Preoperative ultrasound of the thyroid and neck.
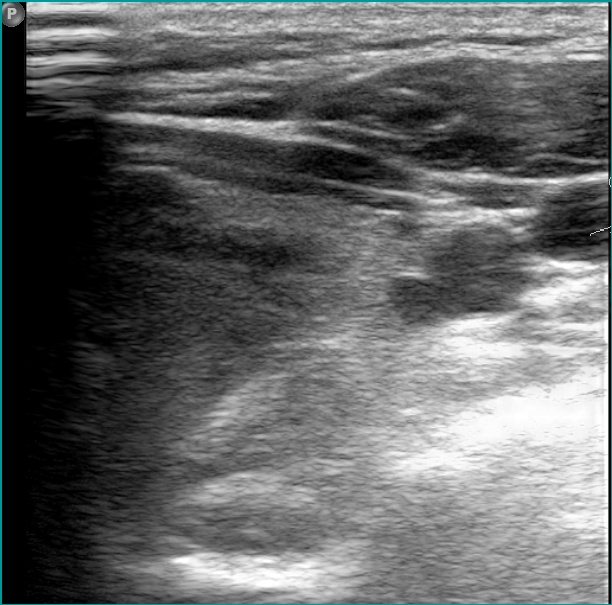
Image 1: Grey-scale.
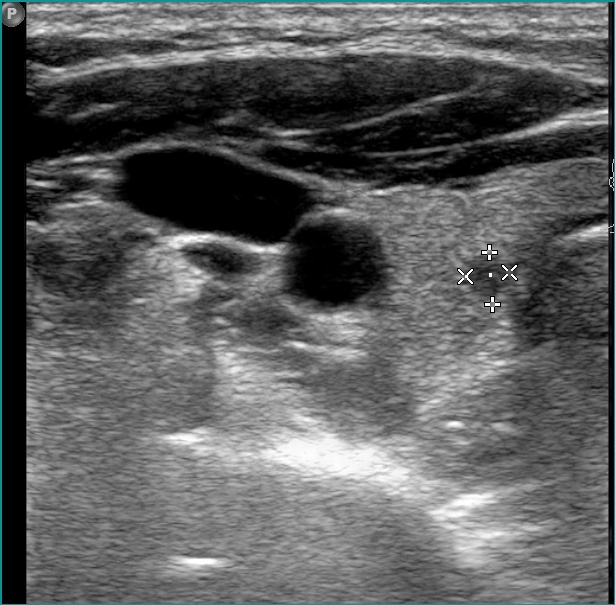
Image 2: Grey-scale, transverse, with calipers.
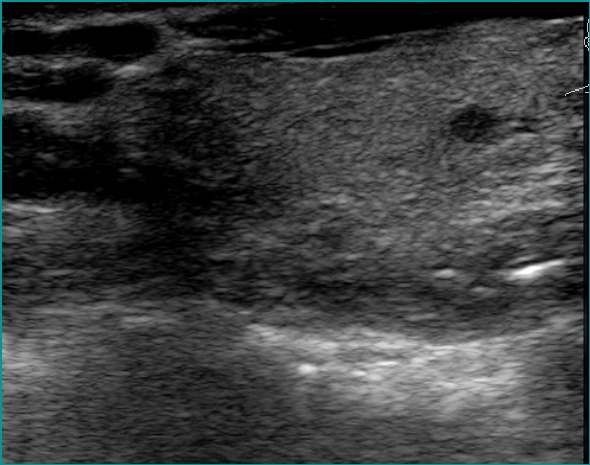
Image 3: Grey-scale, longitudinal.
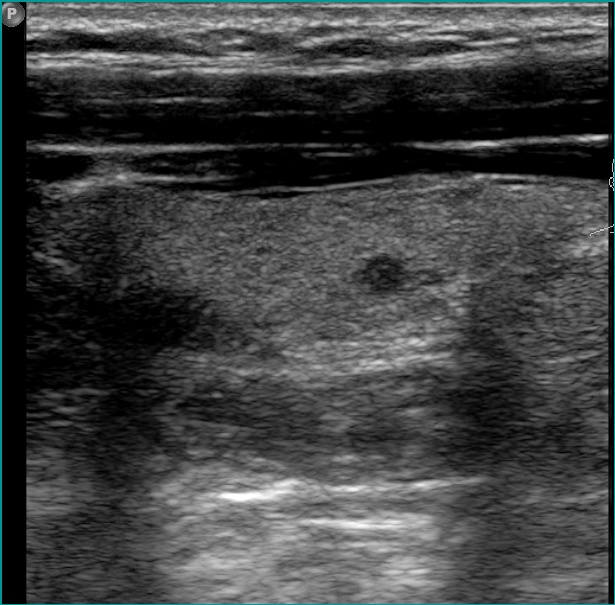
Image 4: Grey-scale, longitudinal.
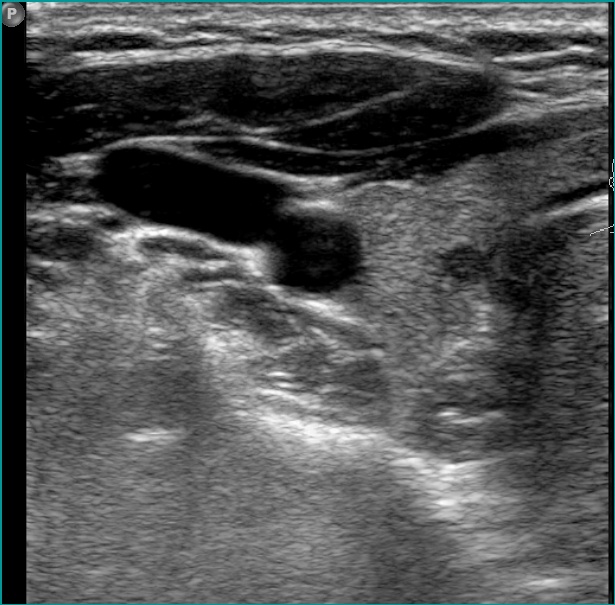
Image 5: Grey-scale.
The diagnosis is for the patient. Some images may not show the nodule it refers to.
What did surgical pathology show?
Malignant.